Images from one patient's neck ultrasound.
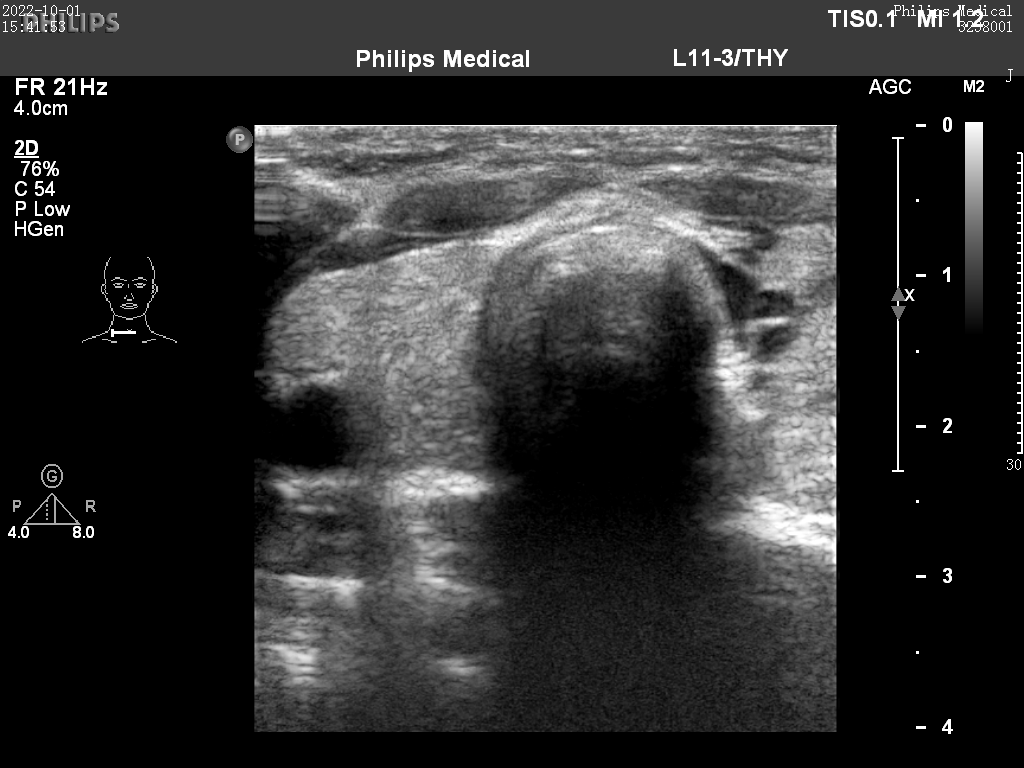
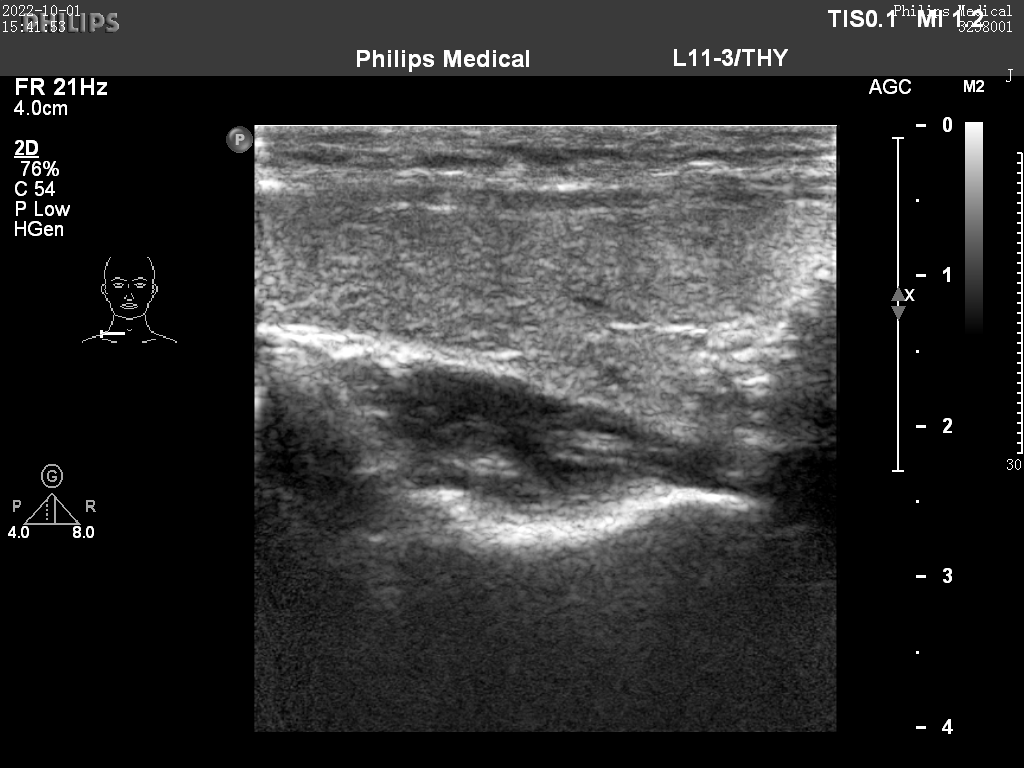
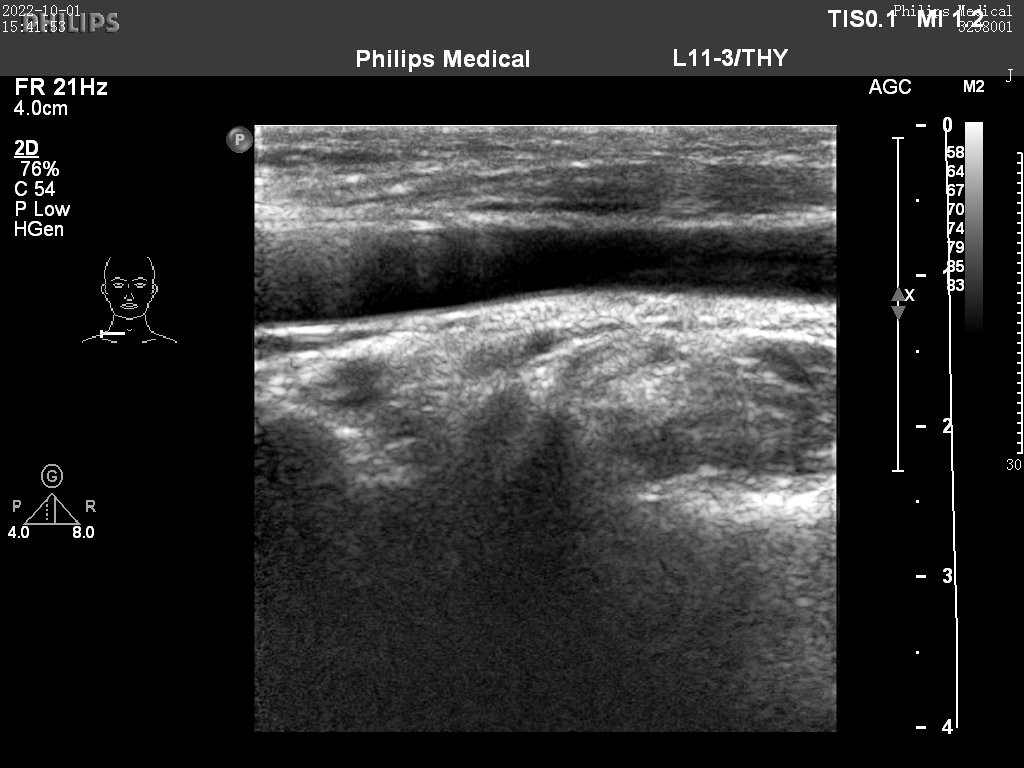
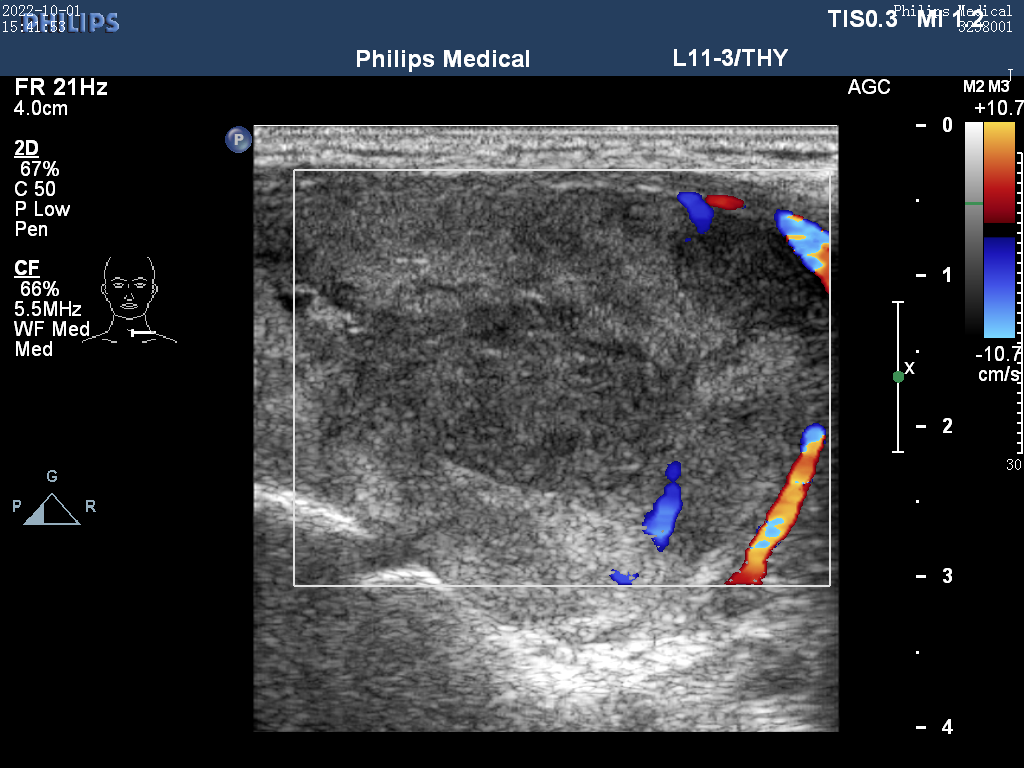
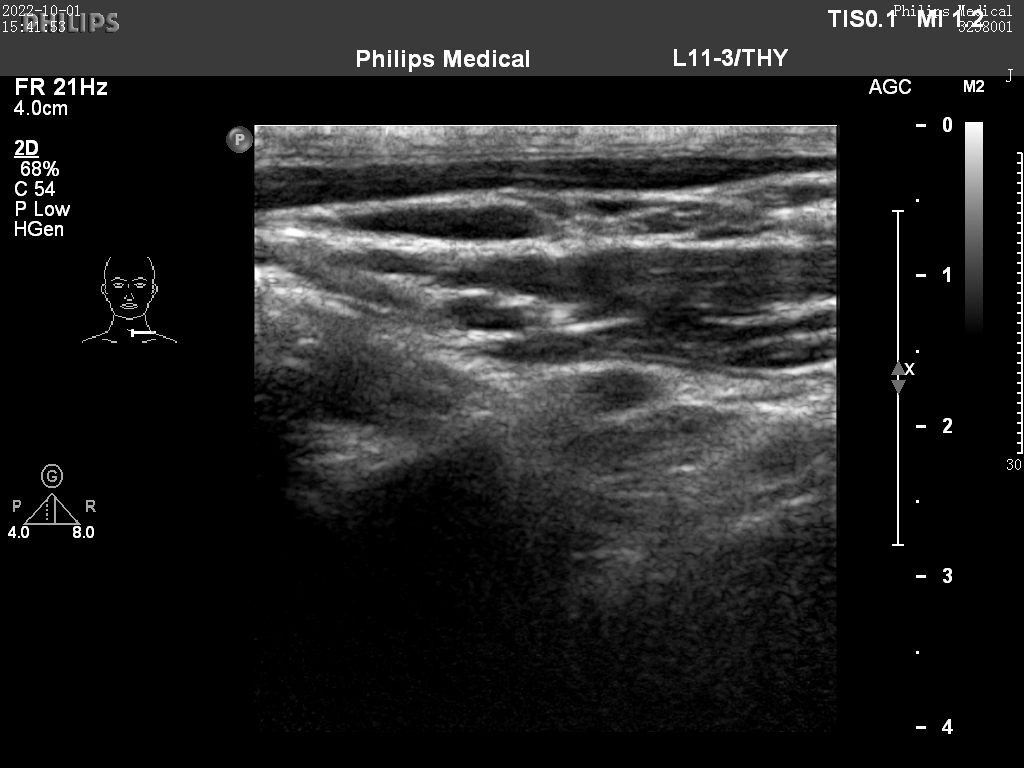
B-mode: images 1, 2, 3 and 5. Colour Doppler: image 4. Transverse: image 1. No calipers are shown.
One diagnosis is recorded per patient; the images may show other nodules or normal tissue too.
Postoperative pathology: benign.